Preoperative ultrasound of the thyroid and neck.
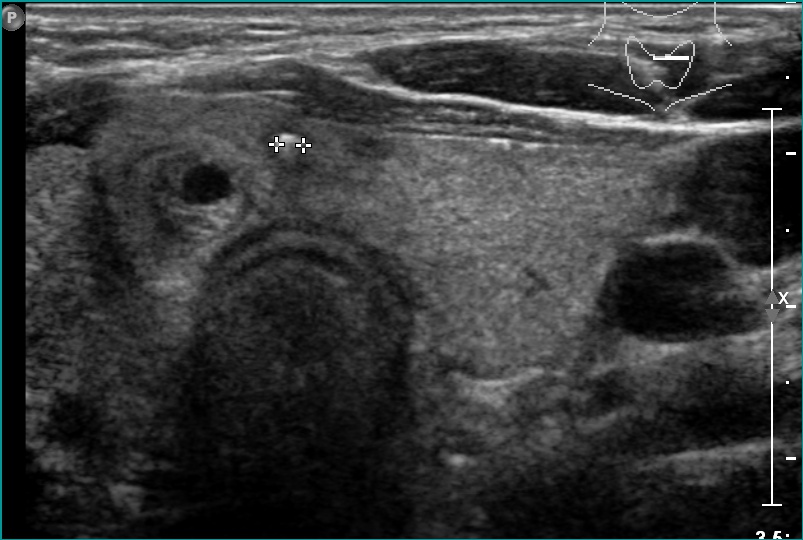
Image 1: Grey-scale, transverse, with calipers.
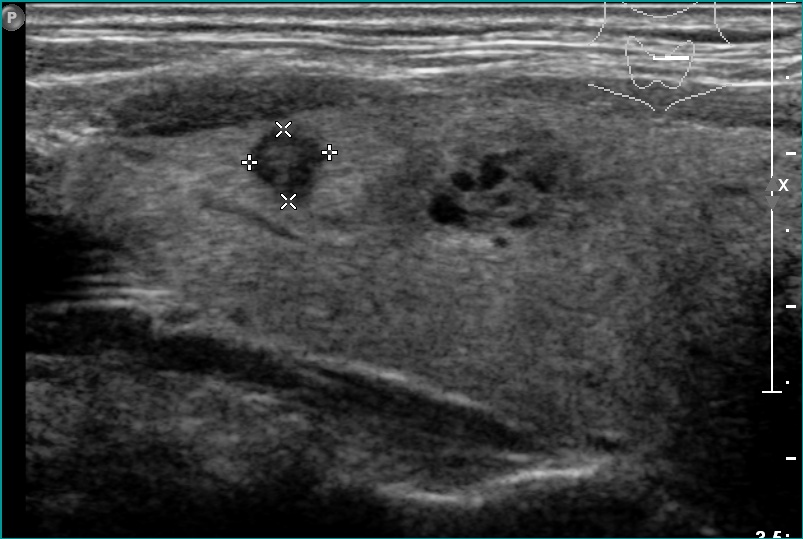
Image 2: Grey-scale, with calipers.
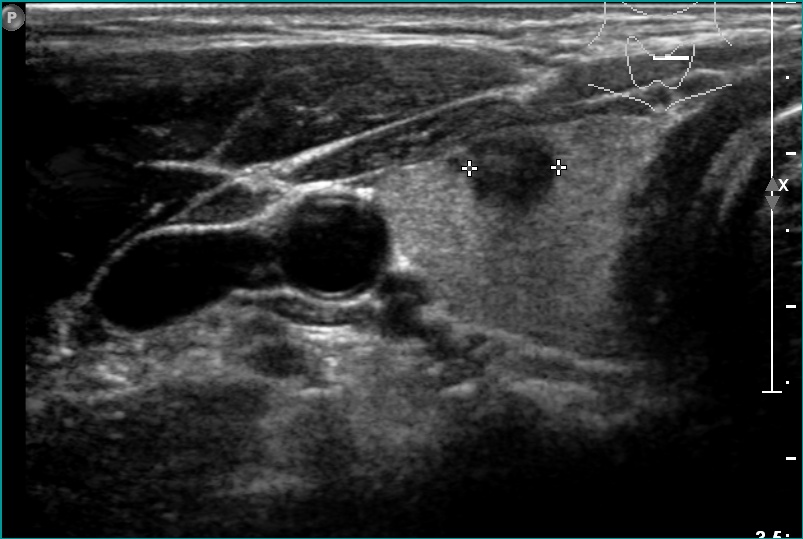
Image 3: Grey-scale, transverse, with calipers.
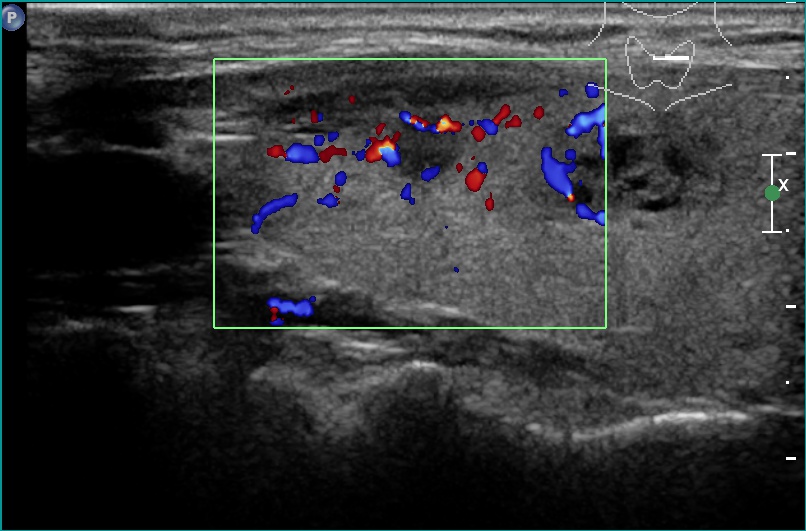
Image 4: Colour Doppler.
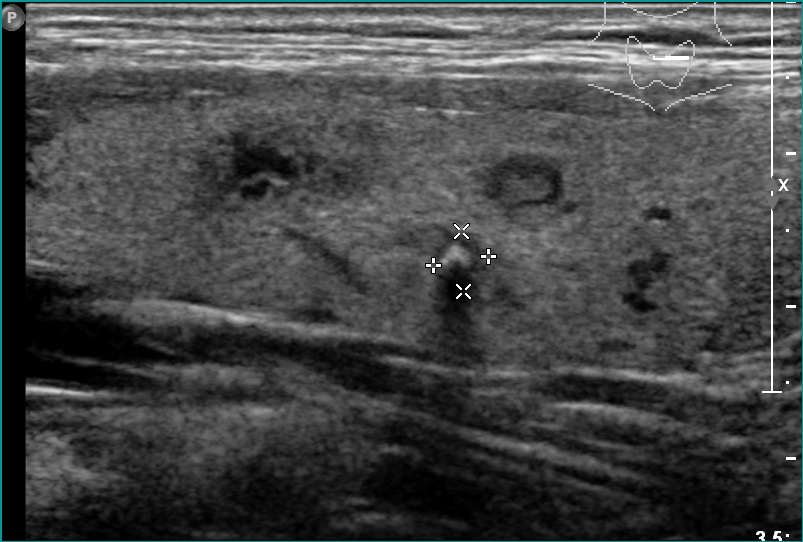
Image 5: Grey-scale, with calipers.
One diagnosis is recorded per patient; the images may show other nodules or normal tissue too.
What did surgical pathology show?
The thyroid tissue removed at surgery was malignant on histology.